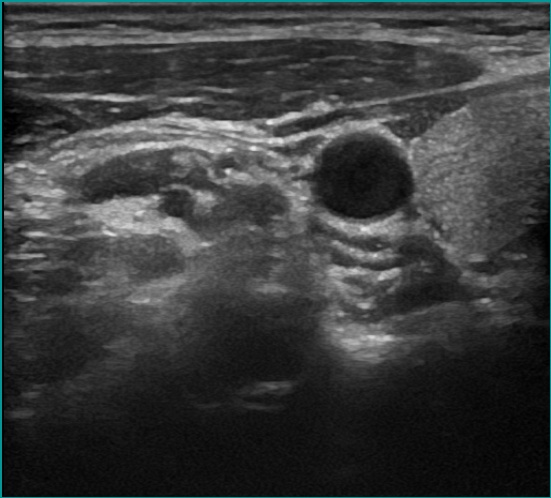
Thyroid ultrasound examination.
Image 1: Grey-scale, transverse.
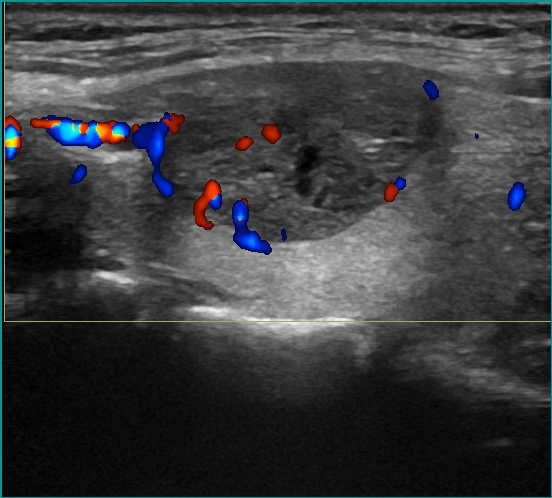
Image 2: Colour Doppler, longitudinal.
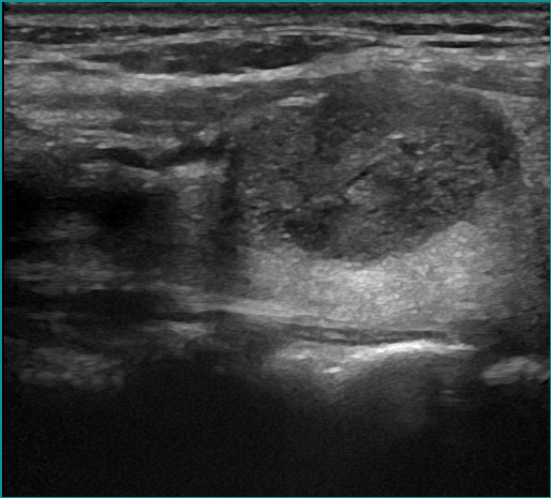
Image 3: Grey-scale.
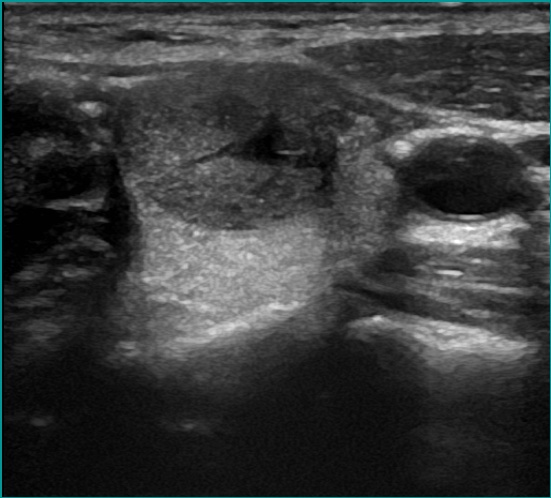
Image 4: Grey-scale, transverse.
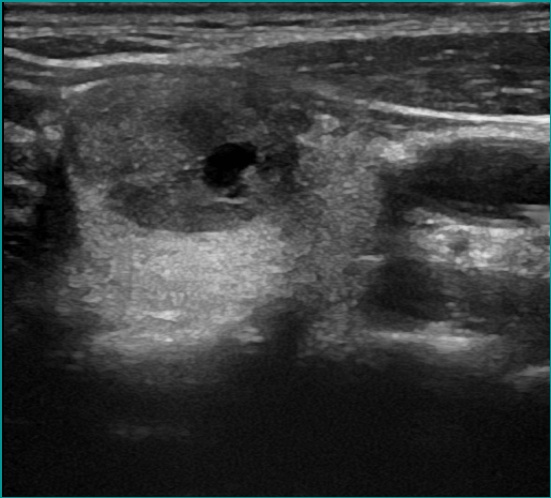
Image 5: Grey-scale.
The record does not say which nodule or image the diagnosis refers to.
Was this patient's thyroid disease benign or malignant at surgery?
Final histological diagnosis after thyroidectomy: benign.